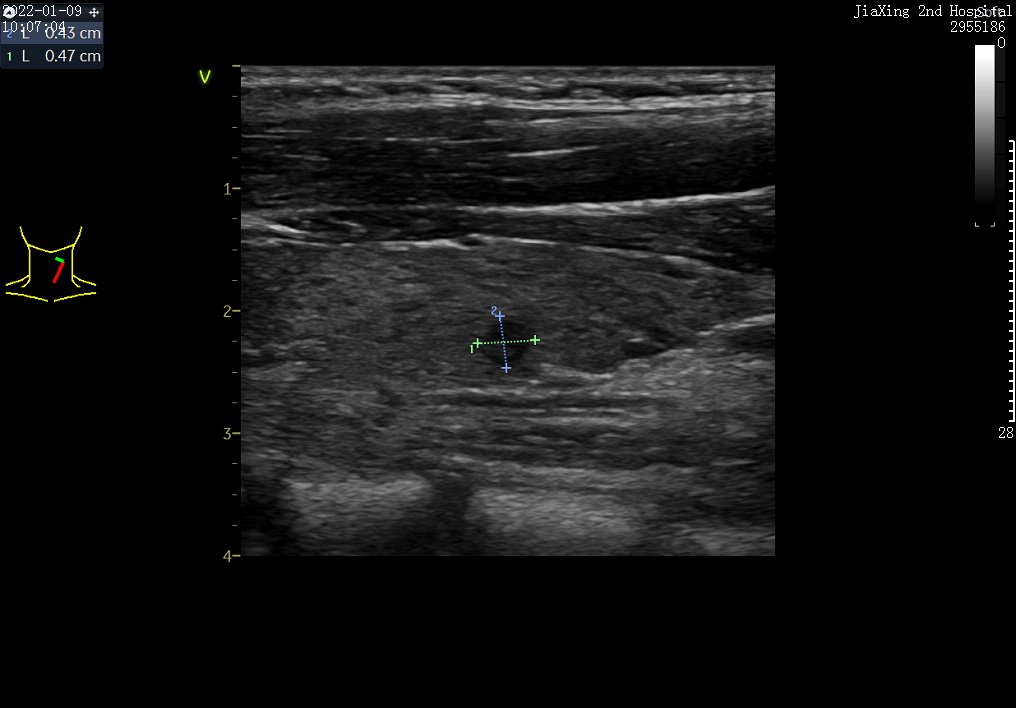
Thyroid ultrasound examination.
Image 1: Grey-scale, longitudinal, with calipers.
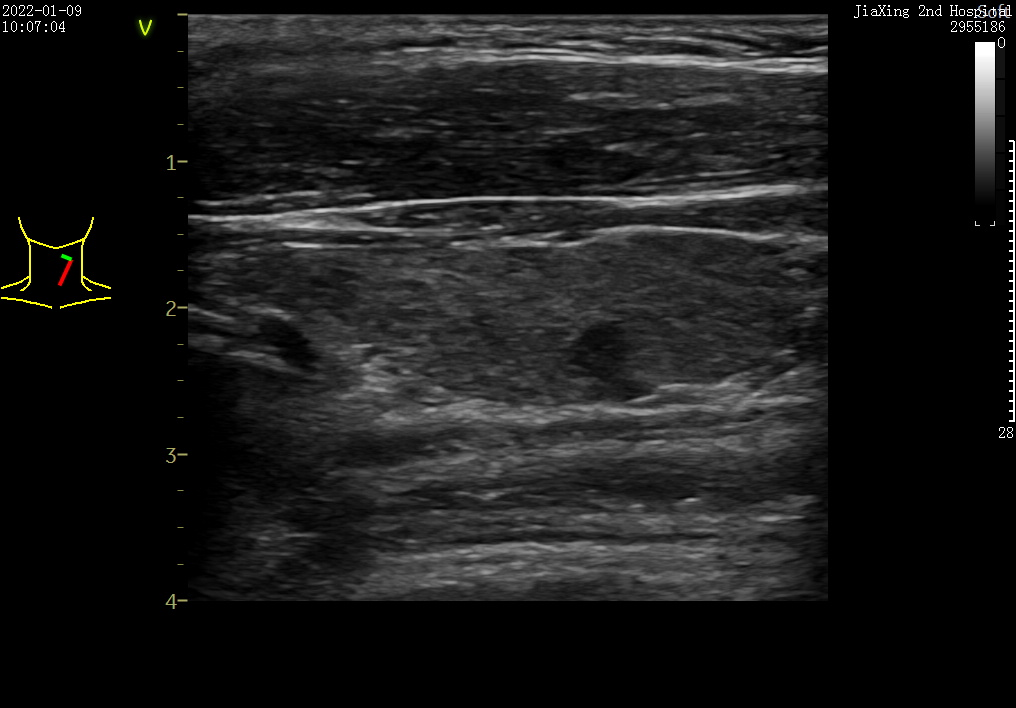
Image 2: Grey-scale.
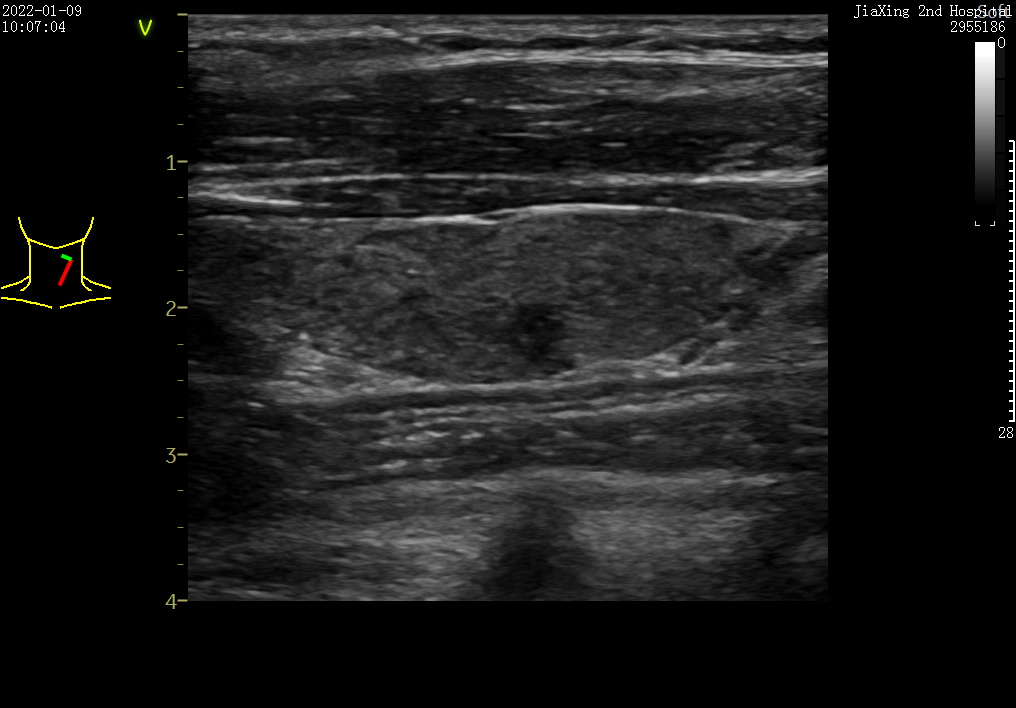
Image 3: Grey-scale, longitudinal.
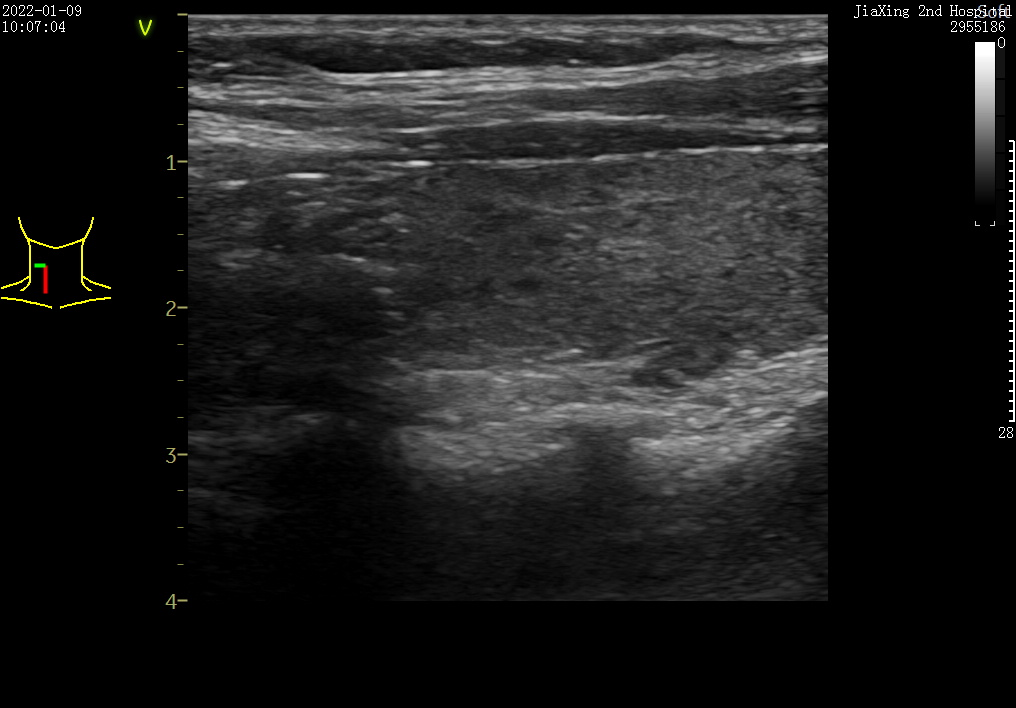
Image 4: Grey-scale, longitudinal.
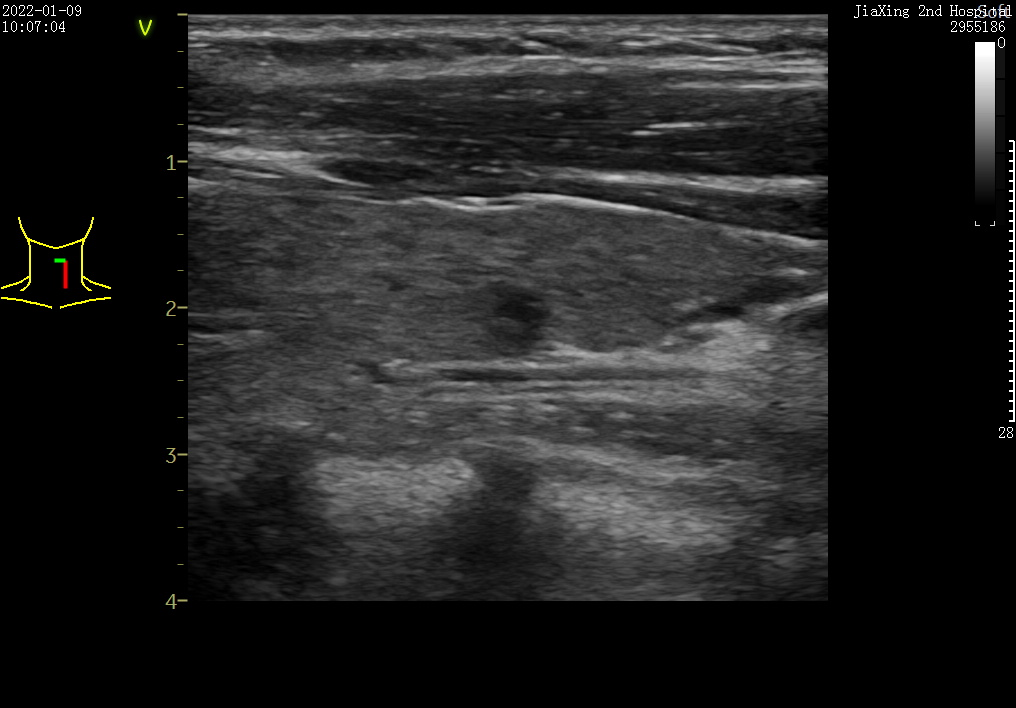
Image 5: Grey-scale, longitudinal.
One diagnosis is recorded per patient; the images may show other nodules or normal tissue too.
Pathology after thyroid surgery: malignant.